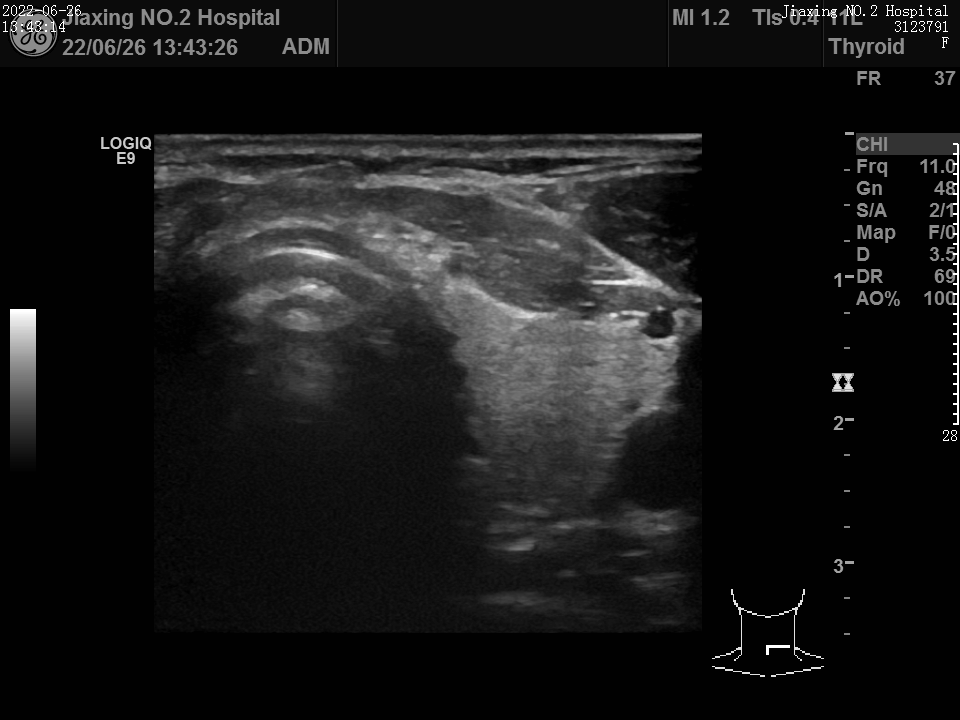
Thyroid and neck sonography.
Image 1: B-mode, transverse.
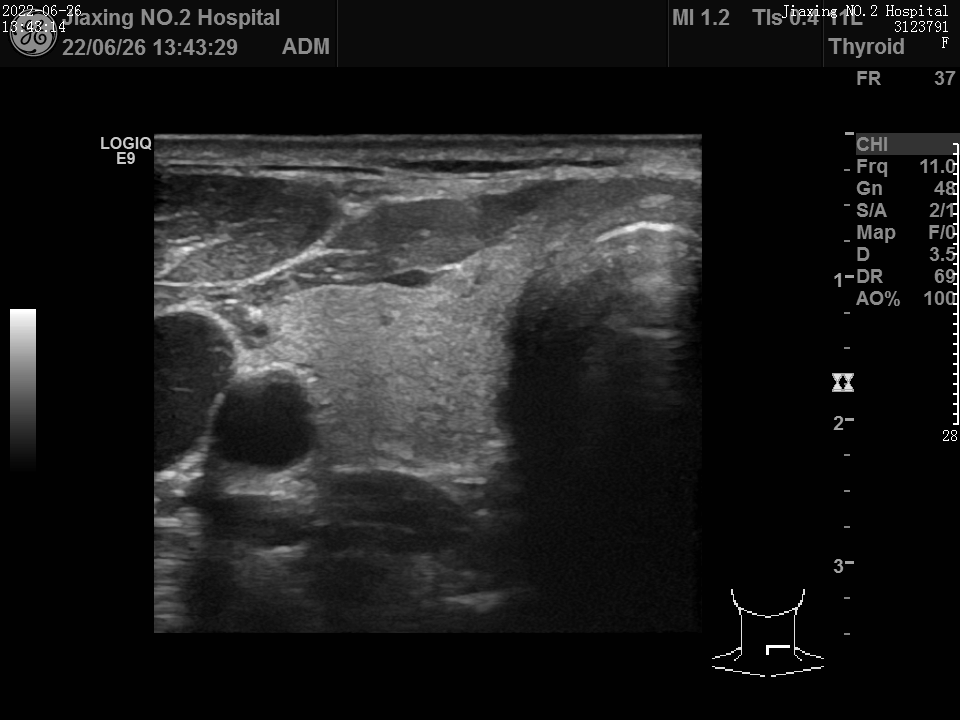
Image 2: B-mode, transverse.
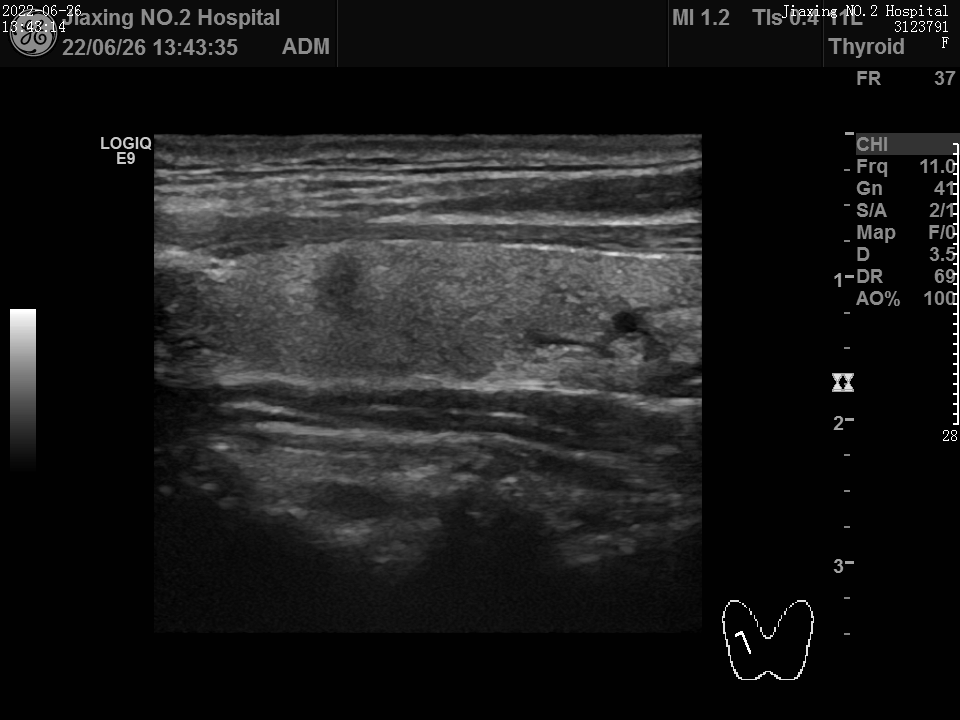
Image 3: B-mode, longitudinal.
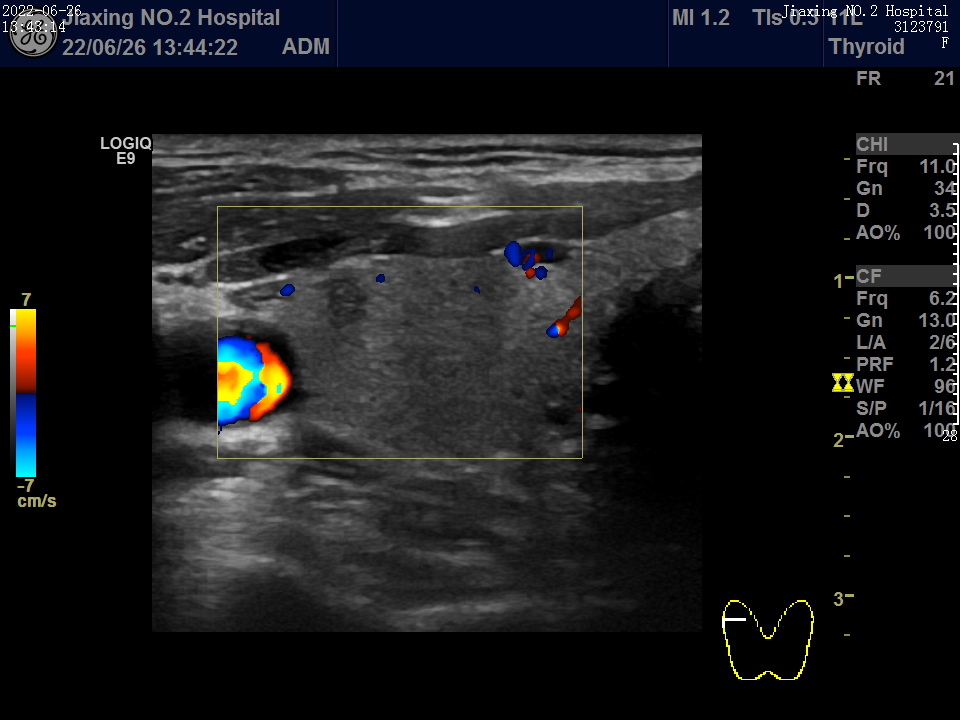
Image 4: Colour flow Doppler, transverse.
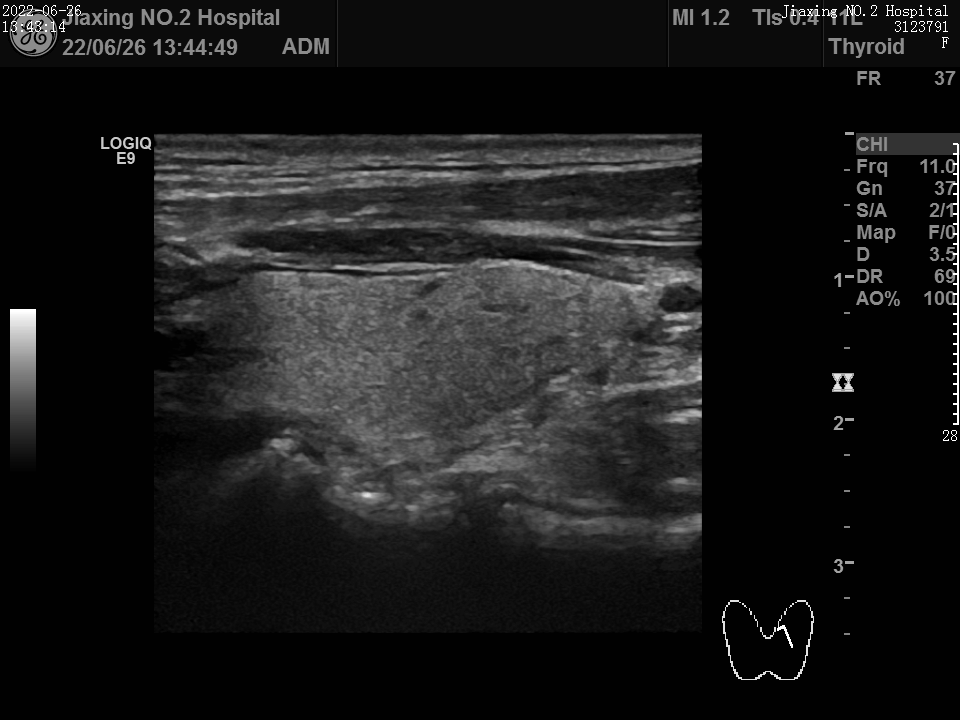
Image 5: B-mode.
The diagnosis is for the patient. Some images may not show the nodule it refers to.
Histology (surgical specimen): malignant.